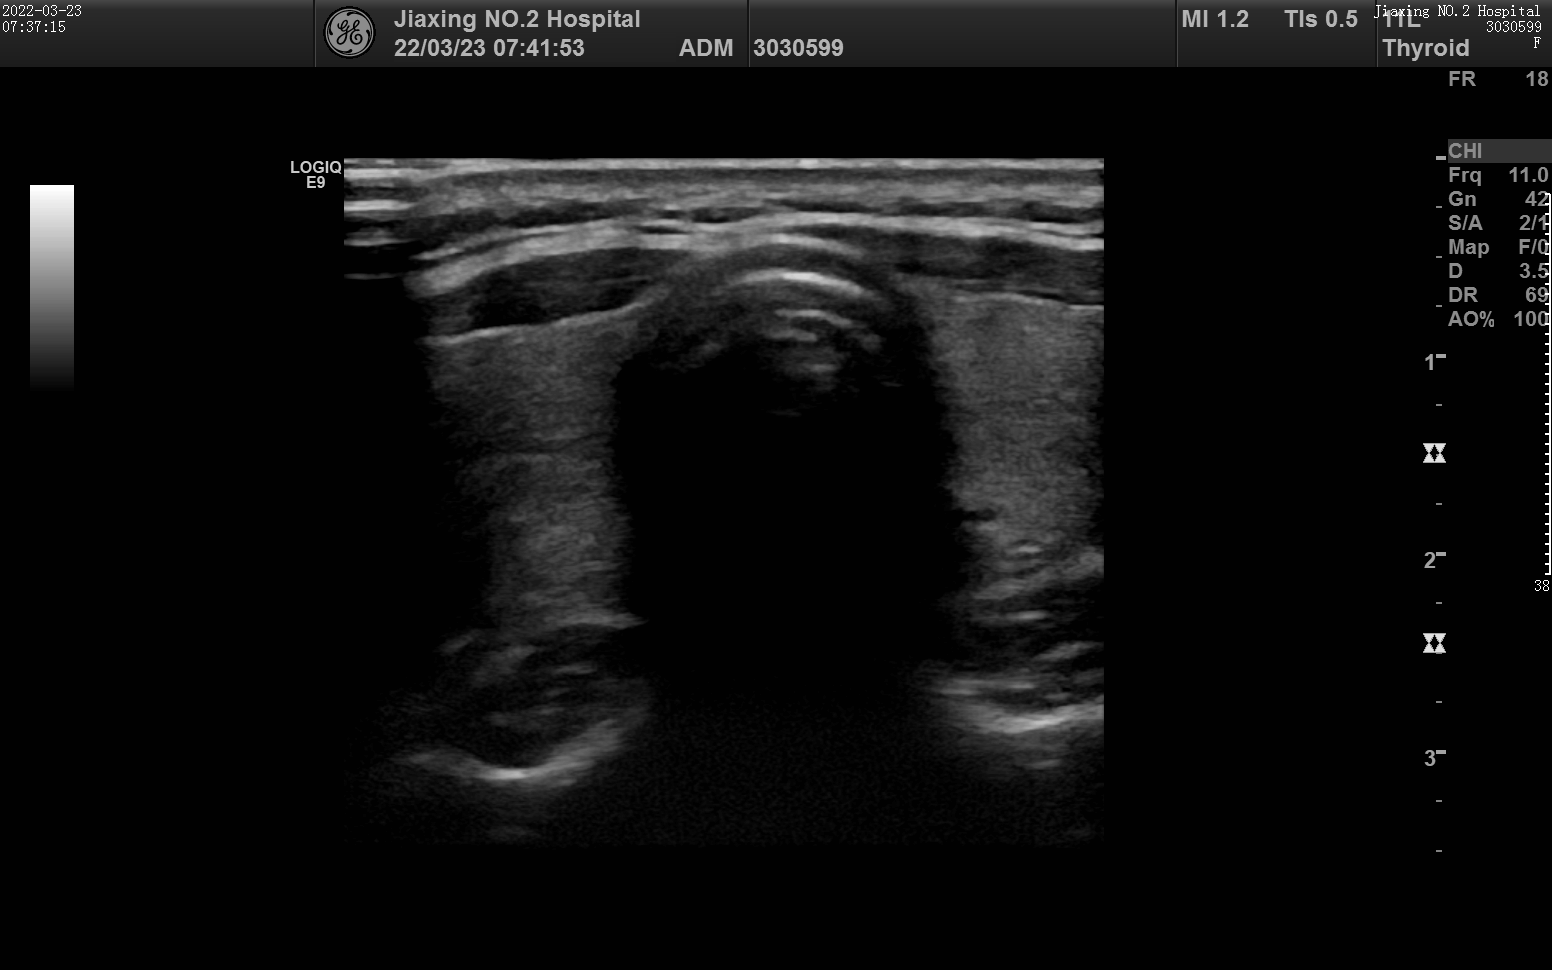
Thyroid sonography.
Image 1: B-mode, transverse.
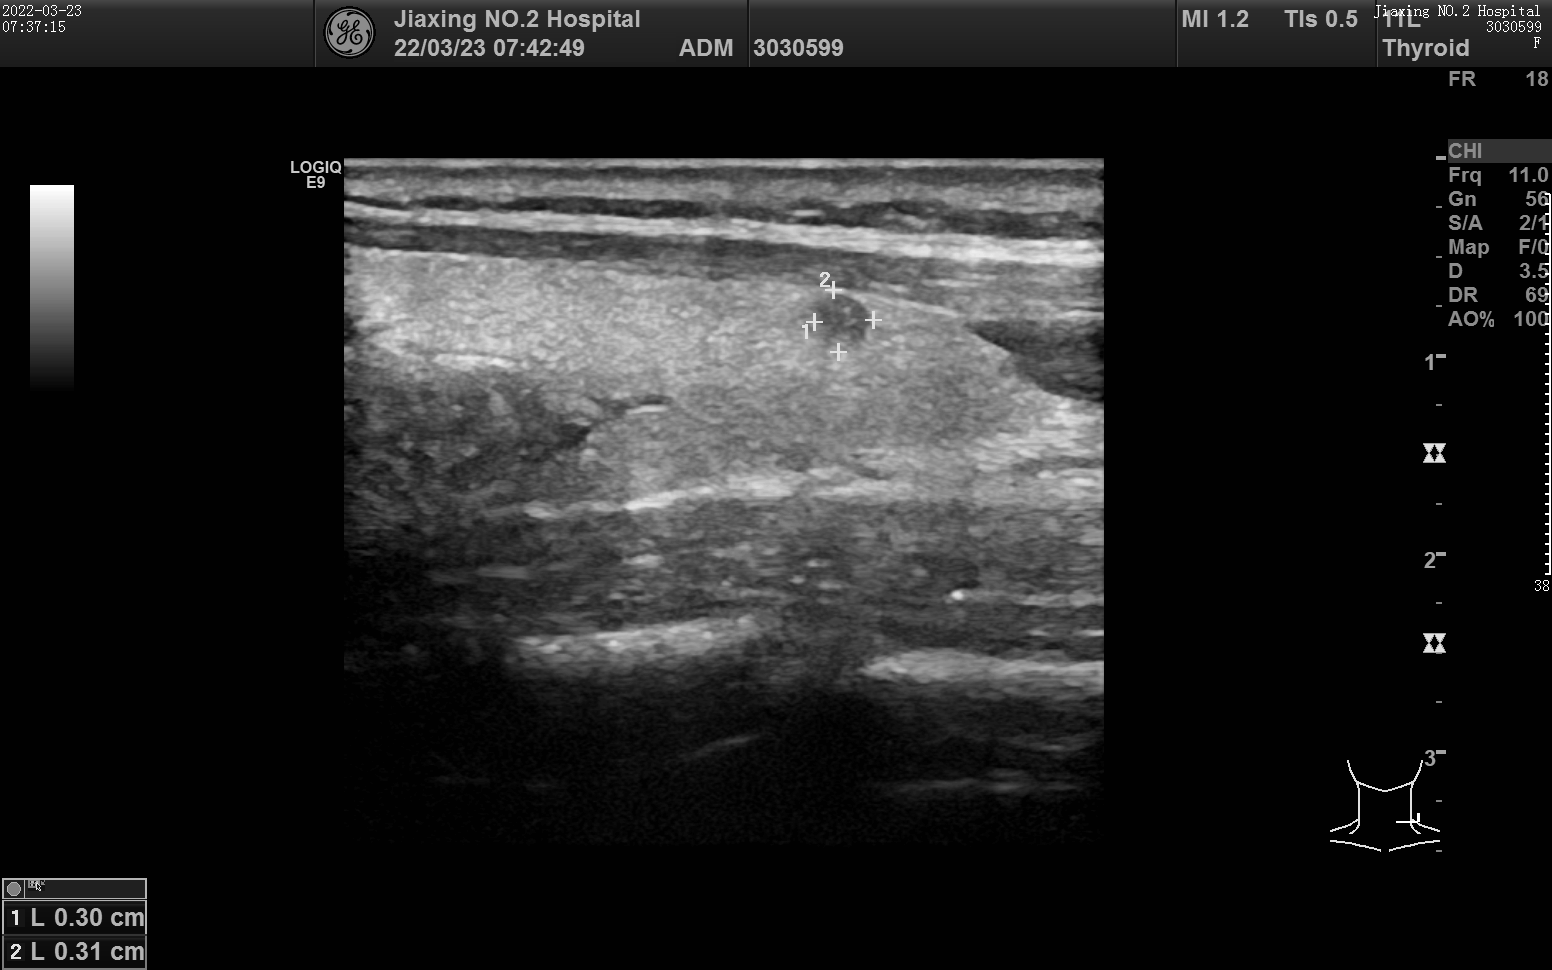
Image 2: B-mode, longitudinal, calipers placed.
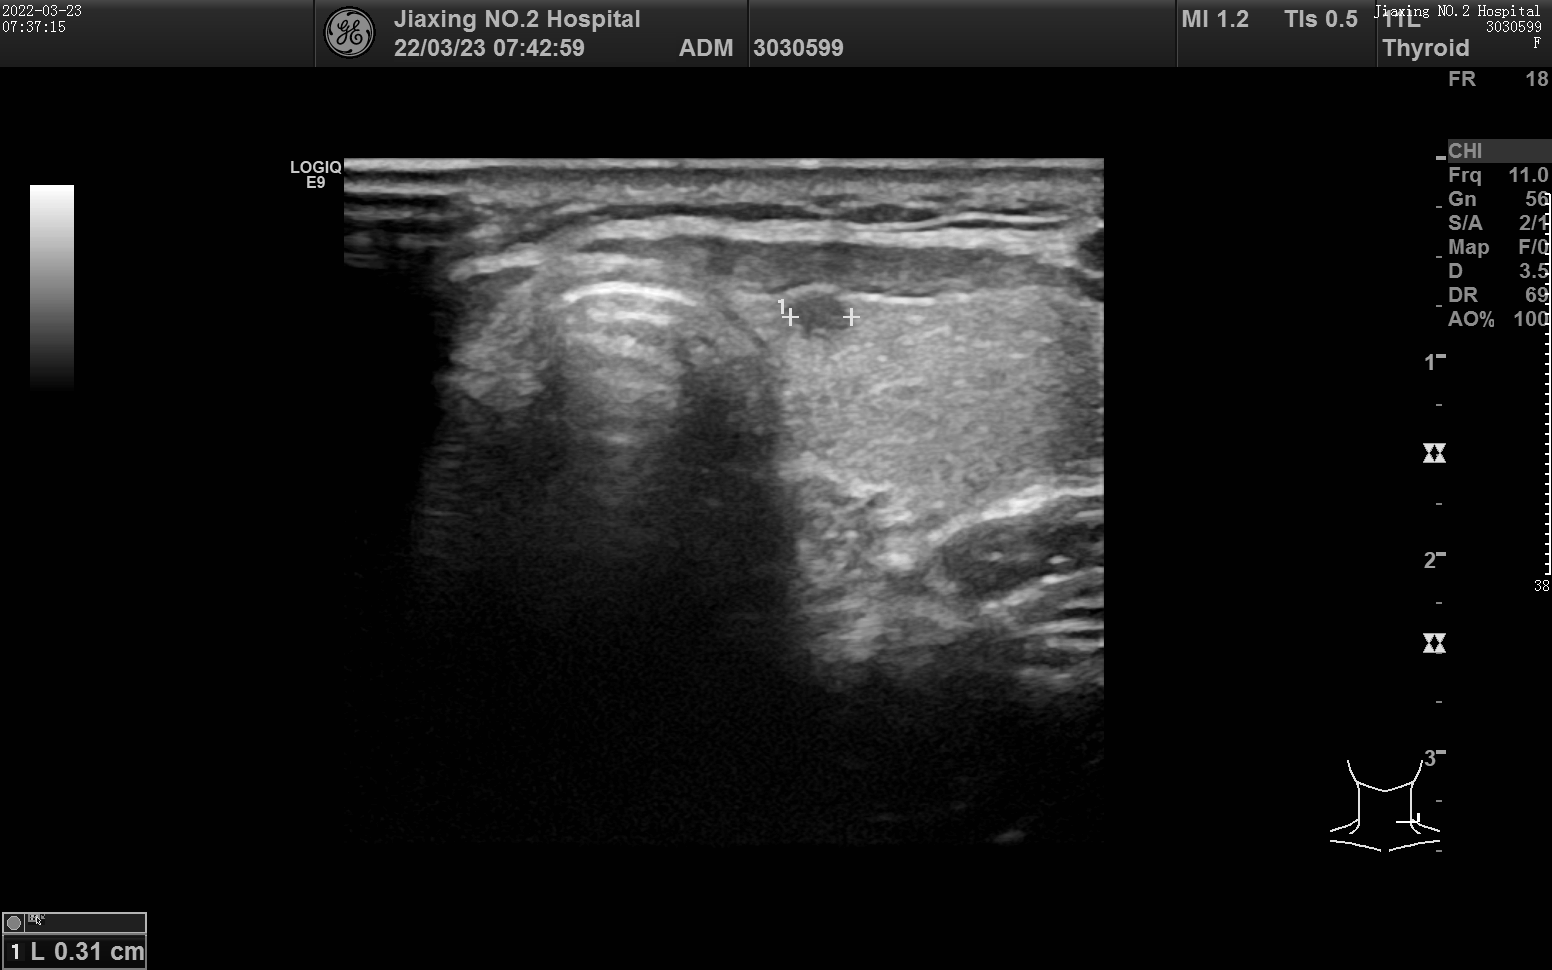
Image 3: B-mode, transverse, calipers placed.
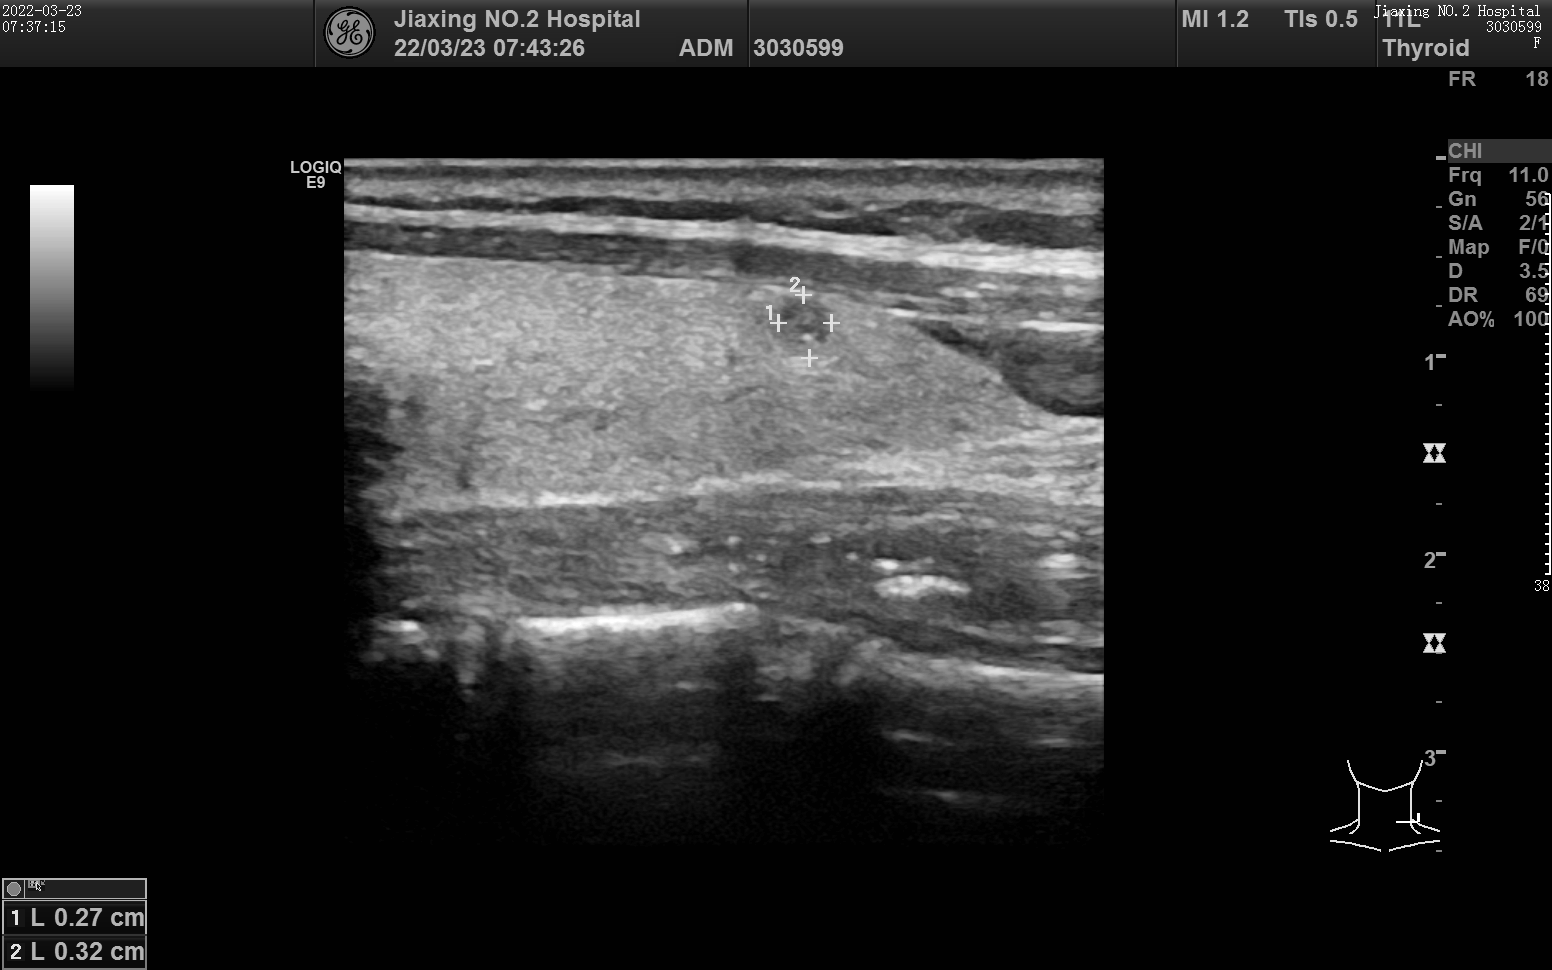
Image 4: B-mode, longitudinal, calipers placed.
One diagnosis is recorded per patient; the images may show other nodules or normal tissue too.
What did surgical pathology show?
Malignant.